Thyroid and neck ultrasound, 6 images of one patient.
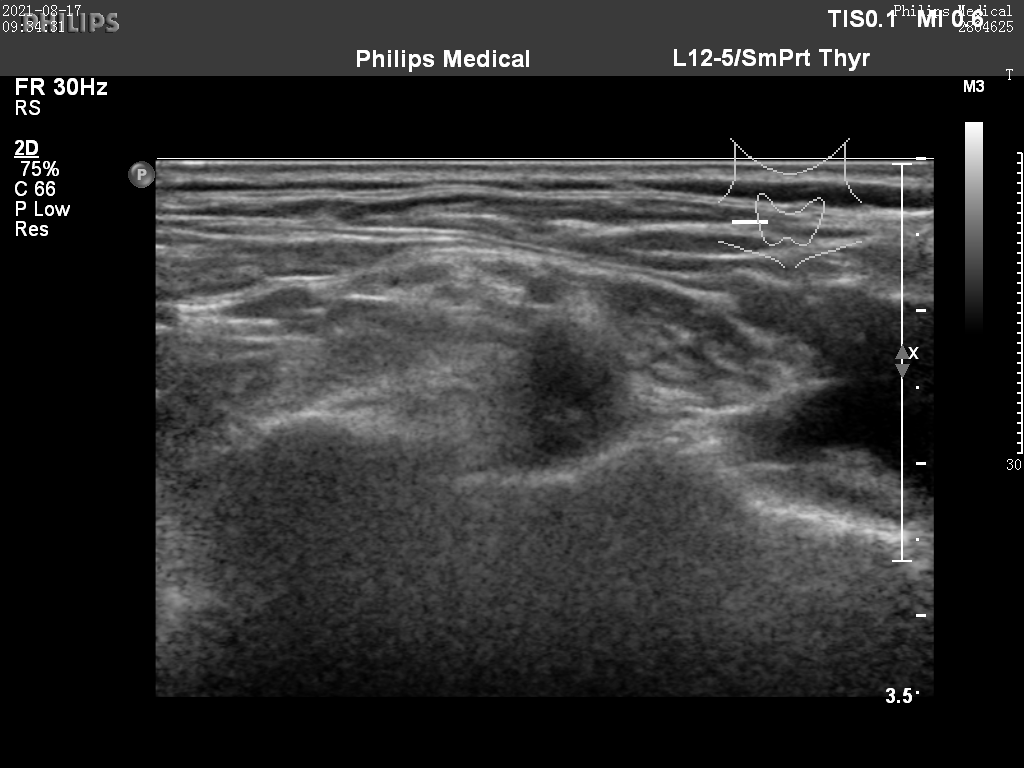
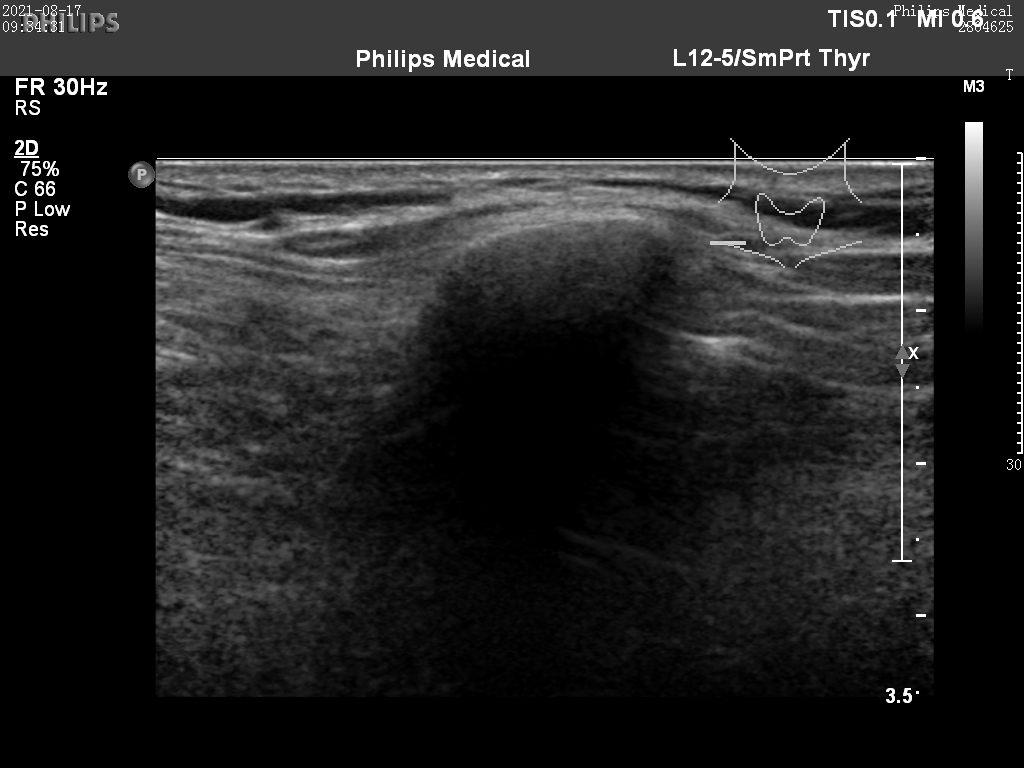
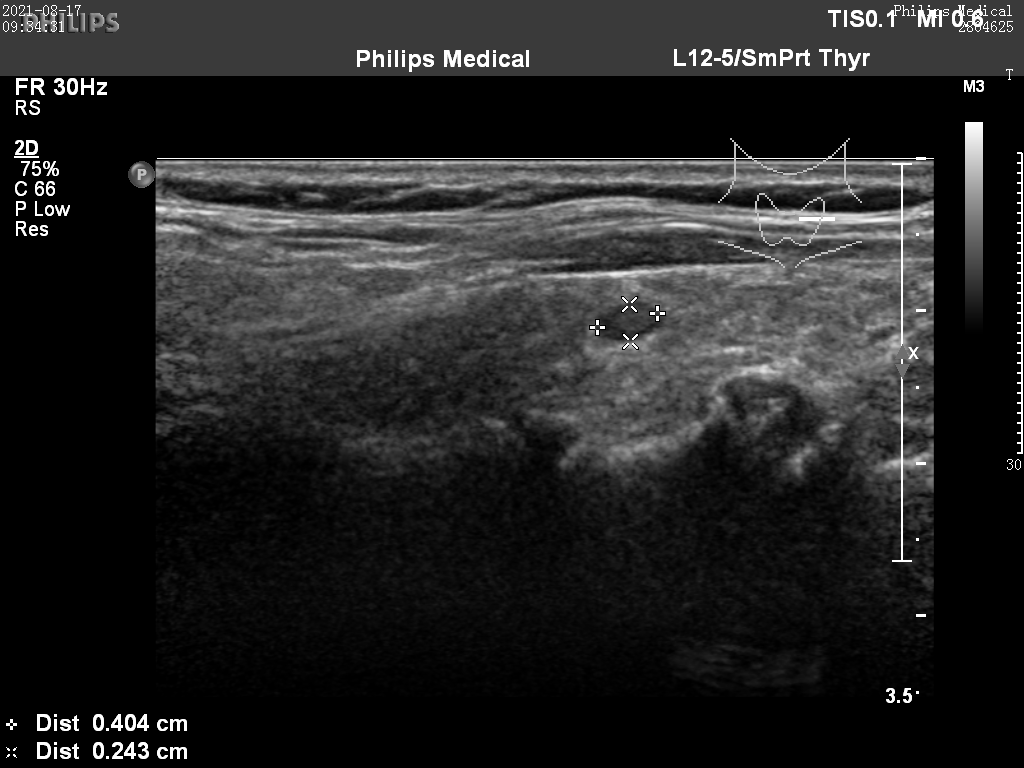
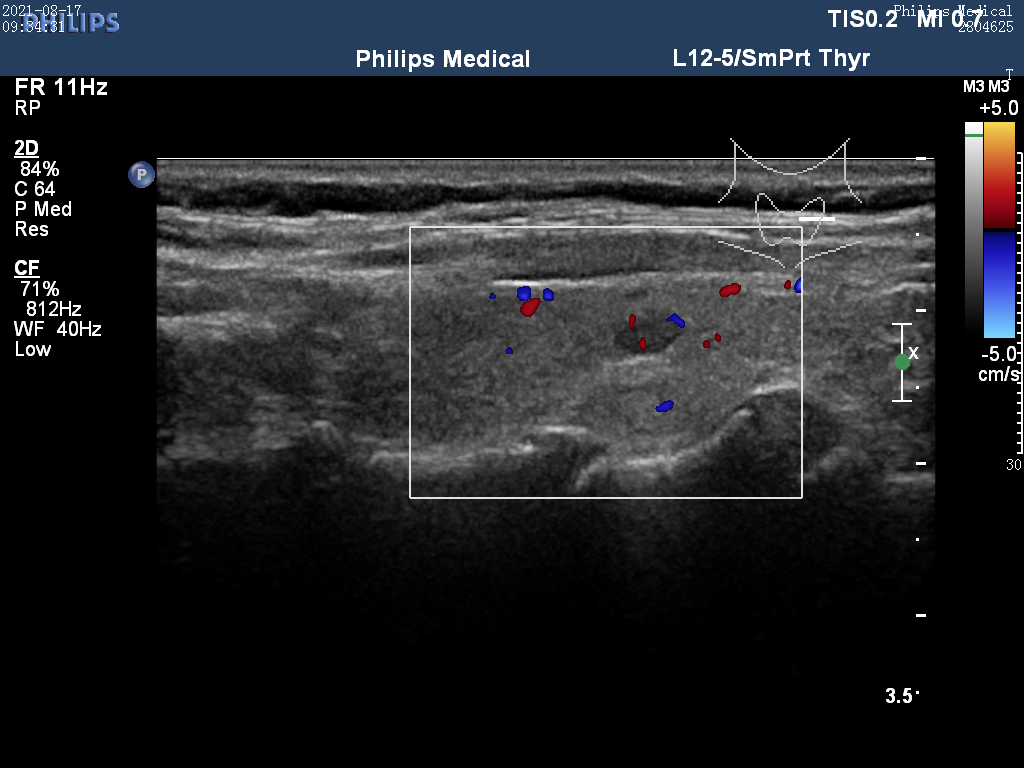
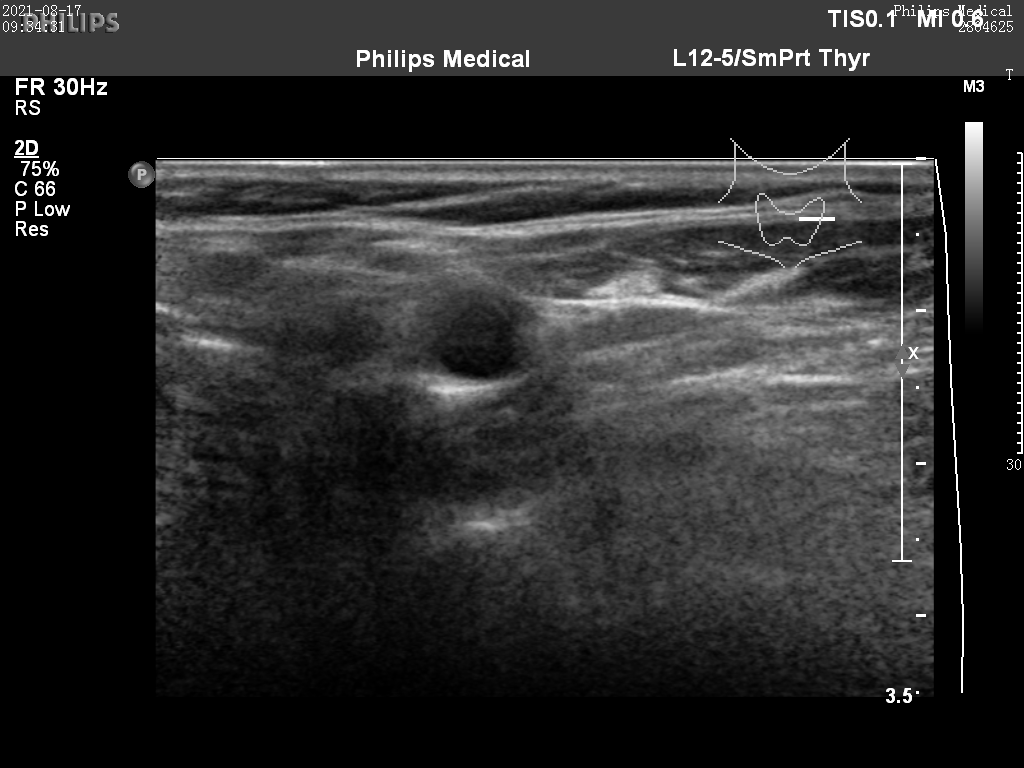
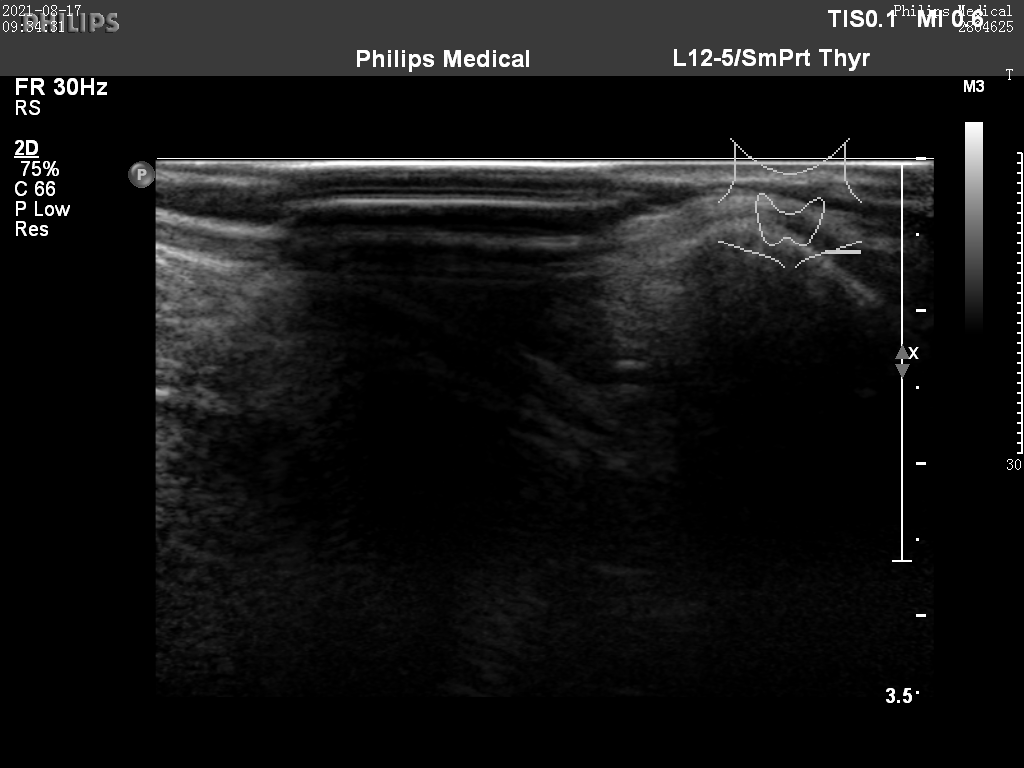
Grey-scale: images 1, 2, 3, 5 and 6. Colour flow Doppler: image 4. Calipers are placed on image 3.
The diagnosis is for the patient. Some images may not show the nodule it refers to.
The thyroid tissue removed at surgery was benign on histology.